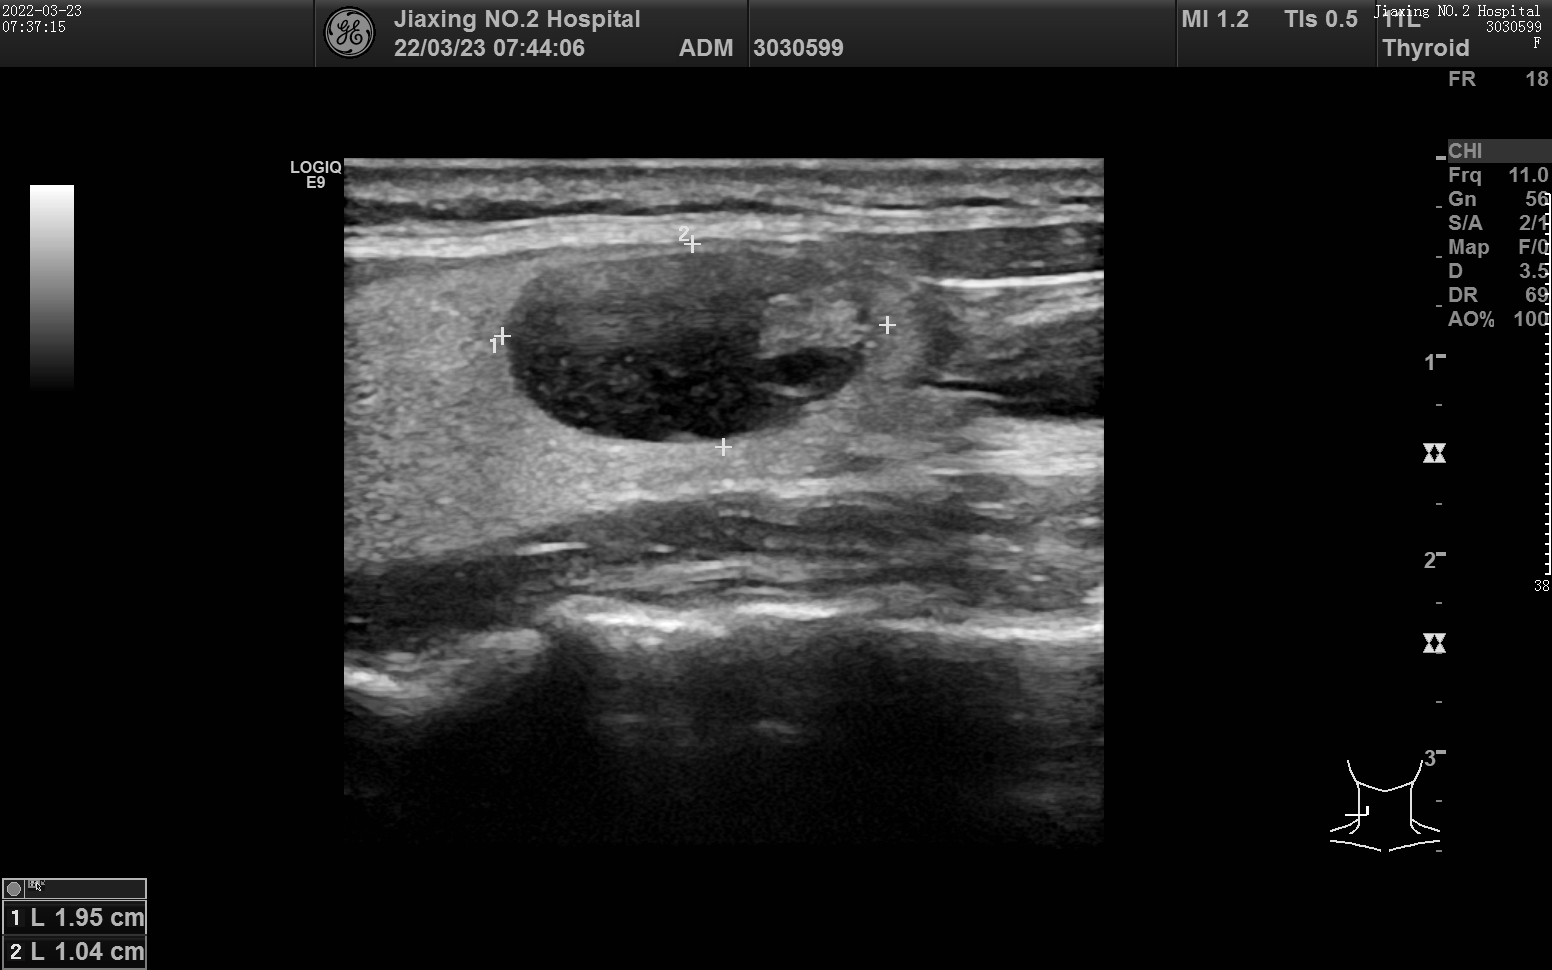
Thyroid ultrasound examination.
Image 1: Grey-scale, longitudinal, calipers placed.
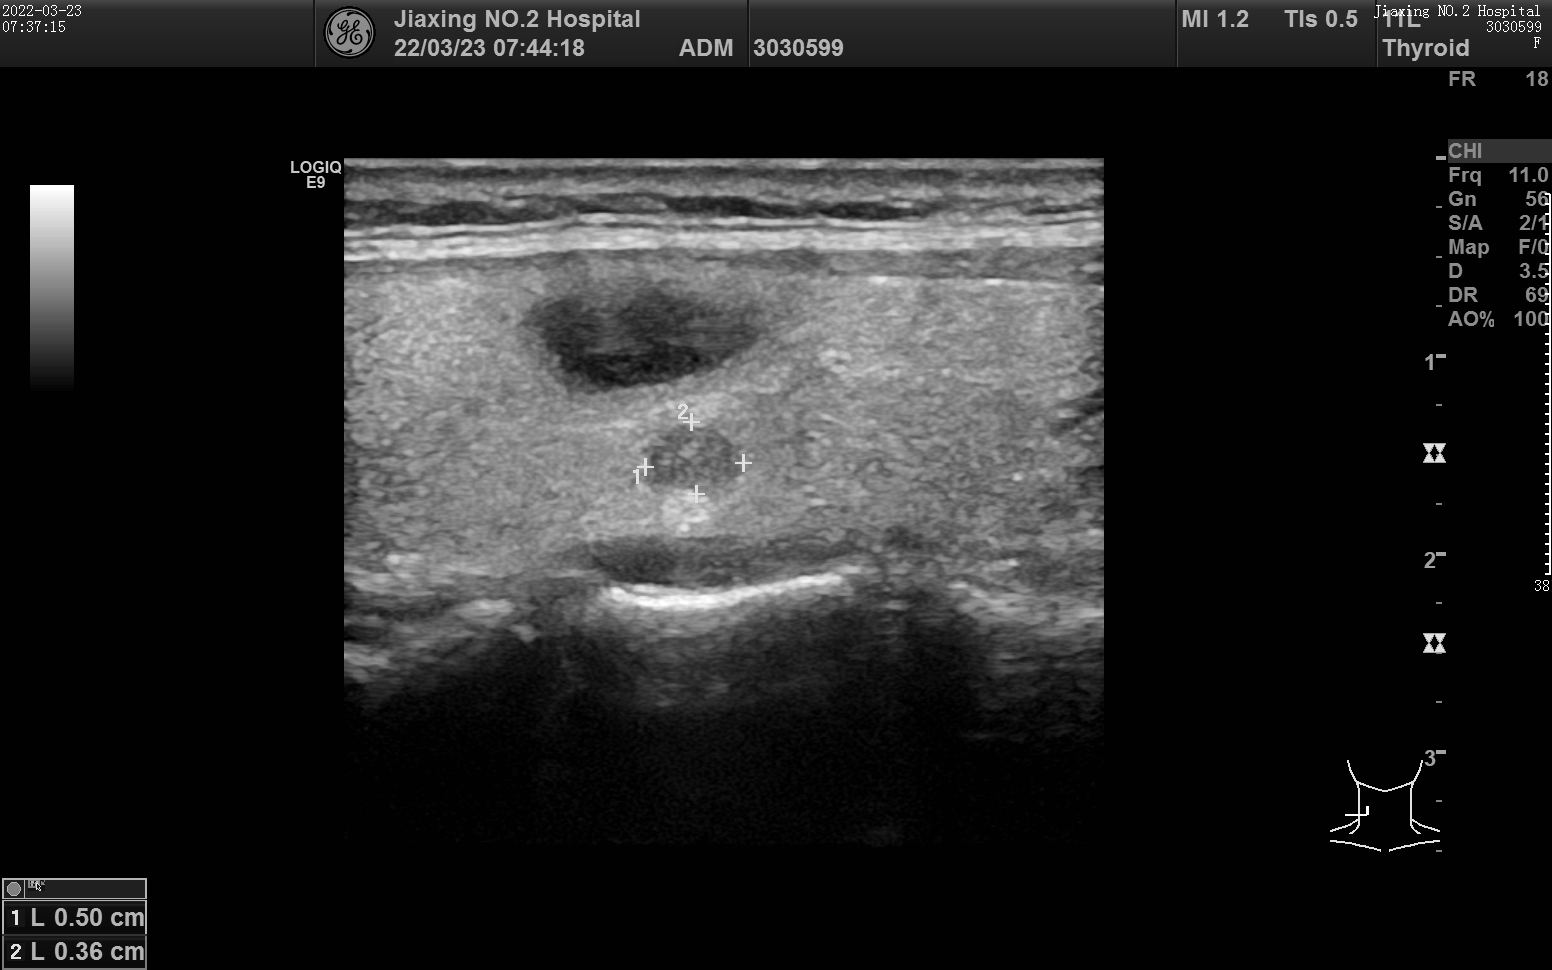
Image 2: Grey-scale, calipers placed.
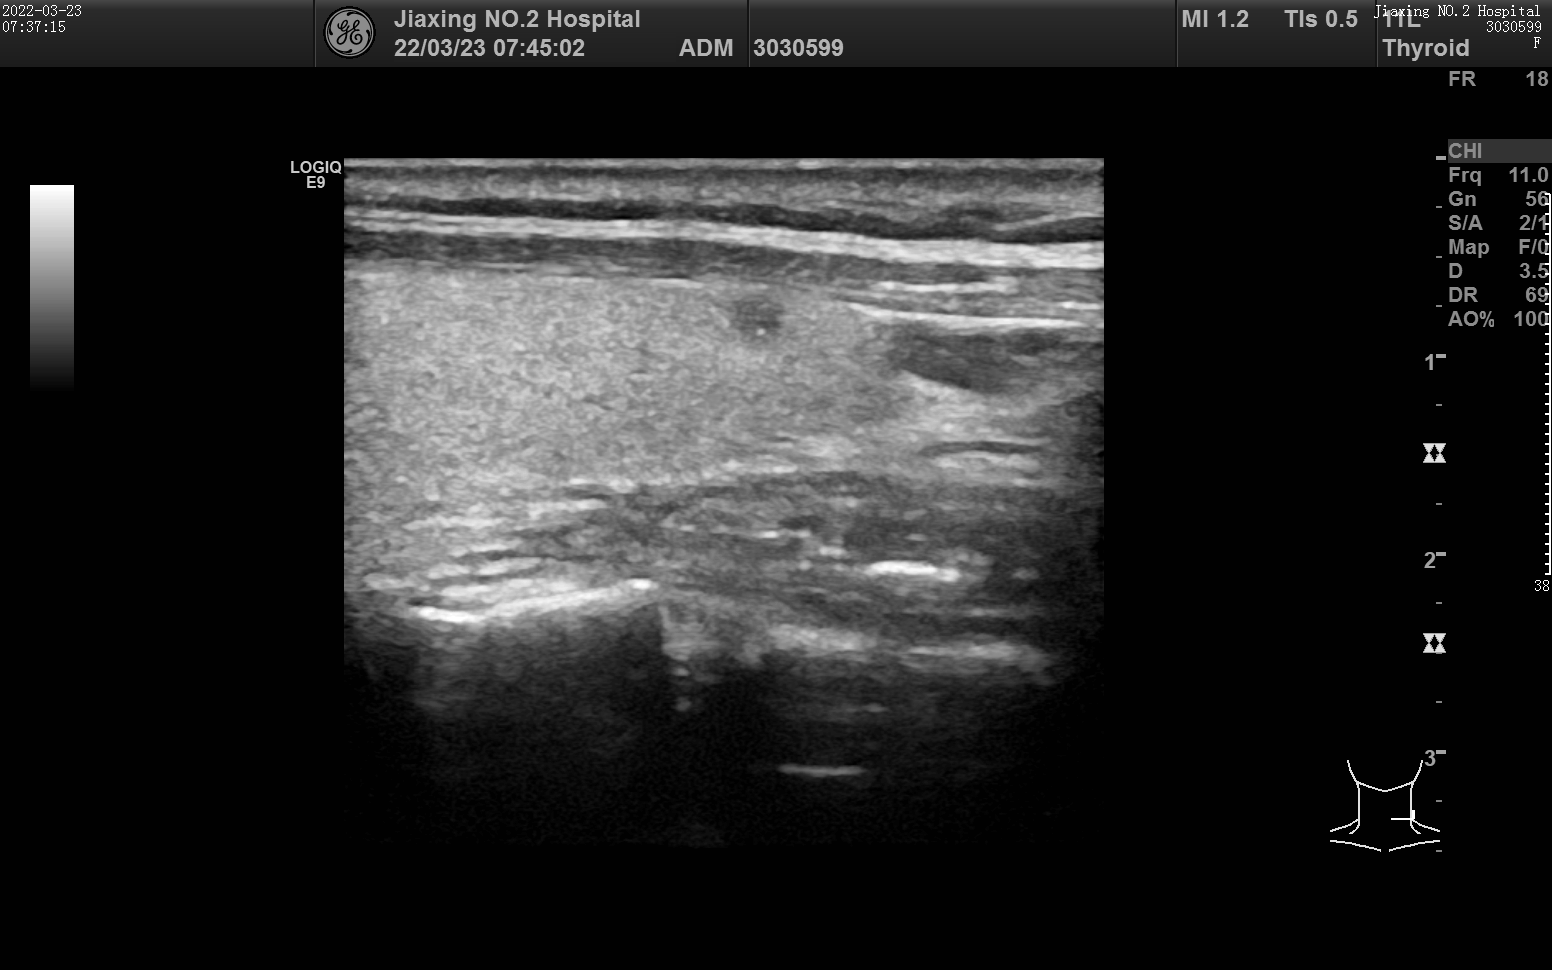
Image 3: Grey-scale.
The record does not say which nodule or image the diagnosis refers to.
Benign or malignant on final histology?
The patient had thyroid surgery, and histology showed a malignant tumour.